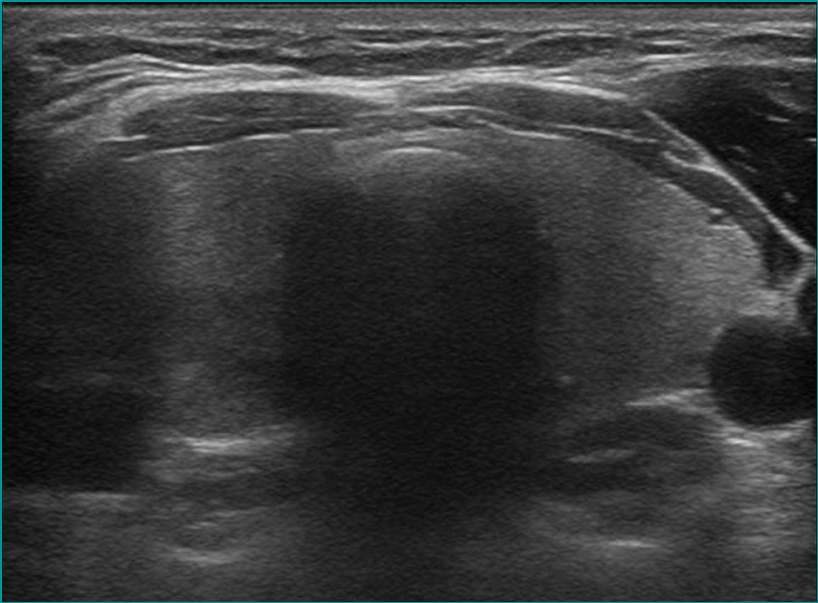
Thyroid ultrasound examination, with neck views.
Image 1: Grey-scale, transverse.
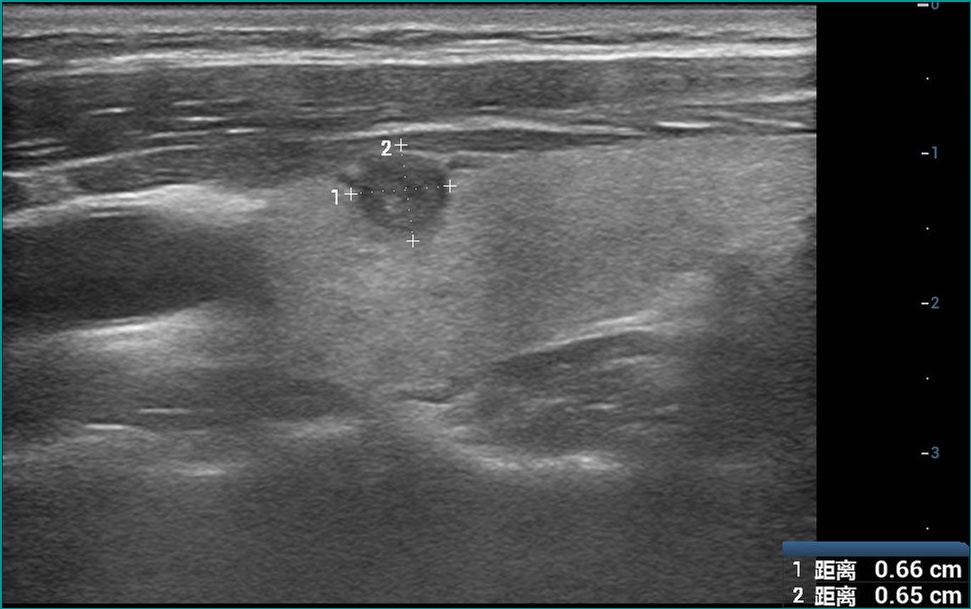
Image 2: Grey-scale, with calipers.
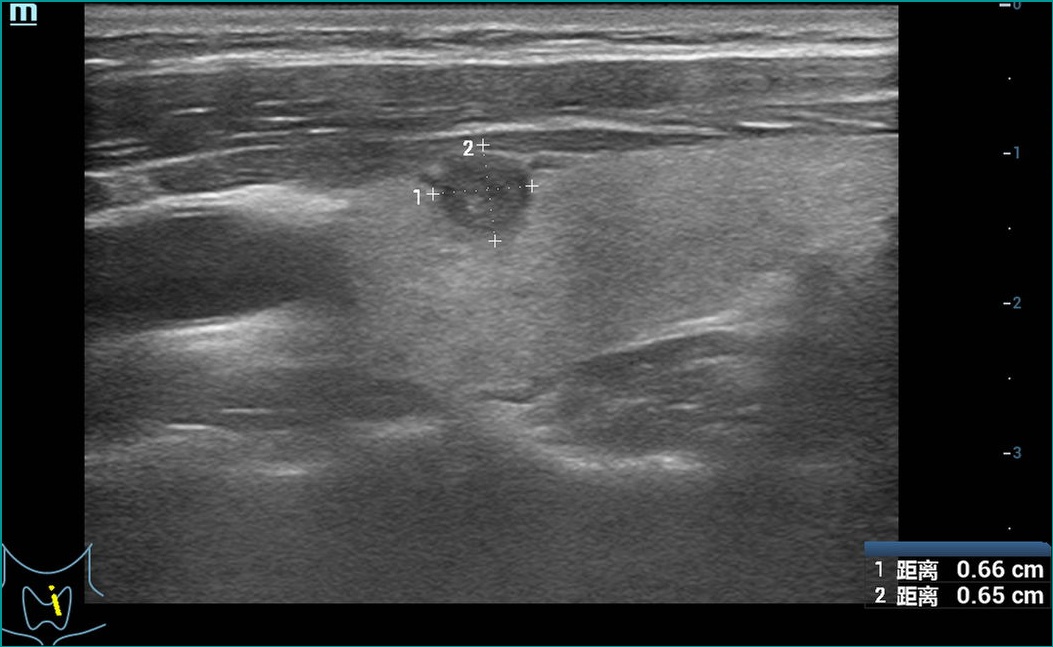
Image 3: Grey-scale, longitudinal, with calipers.
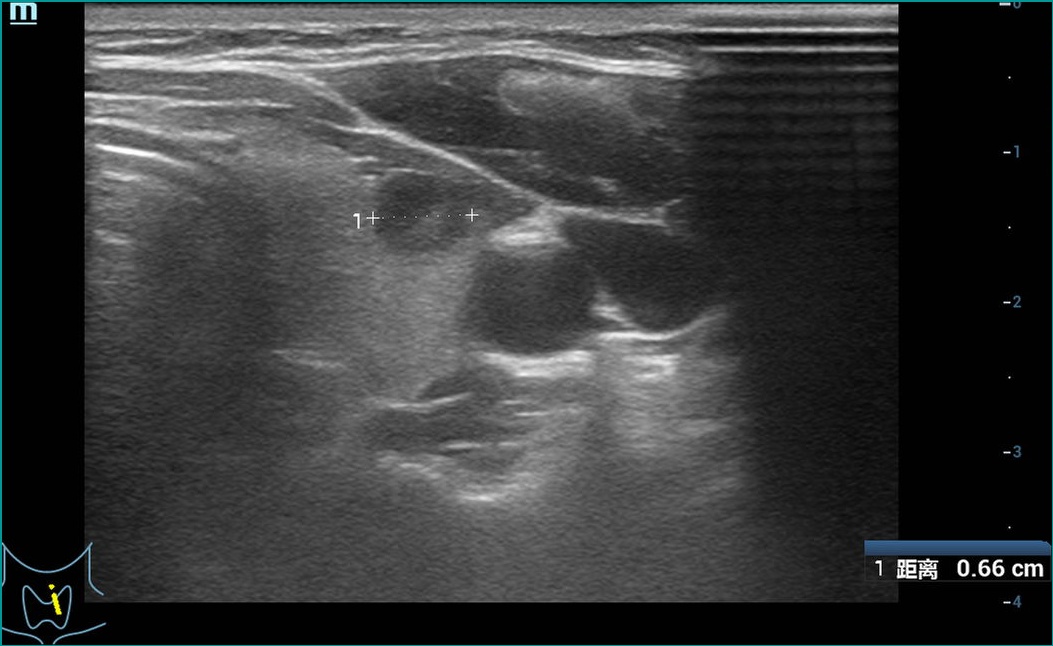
Image 4: Grey-scale, with calipers.
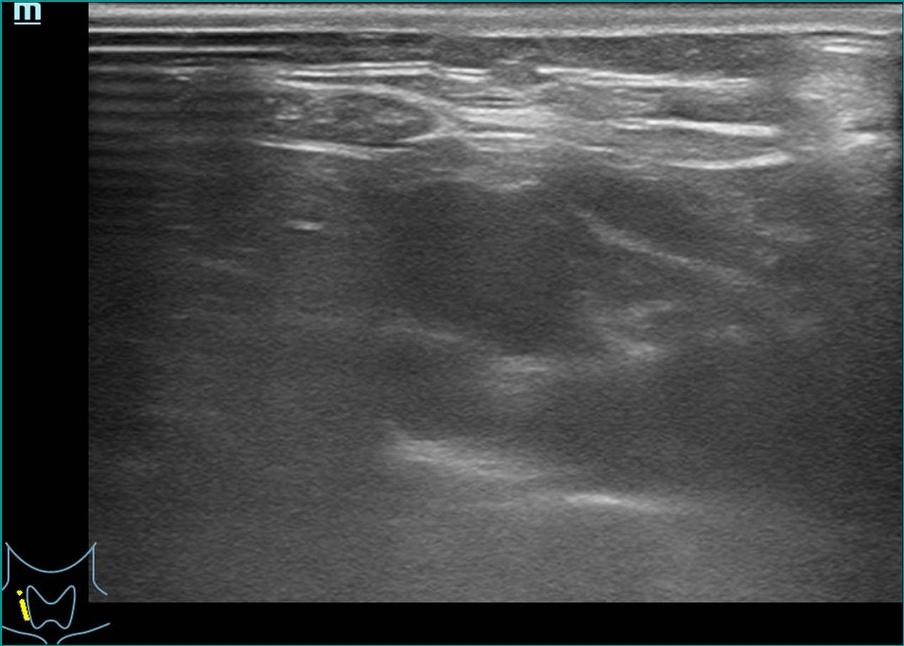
Image 5: Grey-scale.
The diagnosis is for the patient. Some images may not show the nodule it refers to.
Pathology outcome: malignant.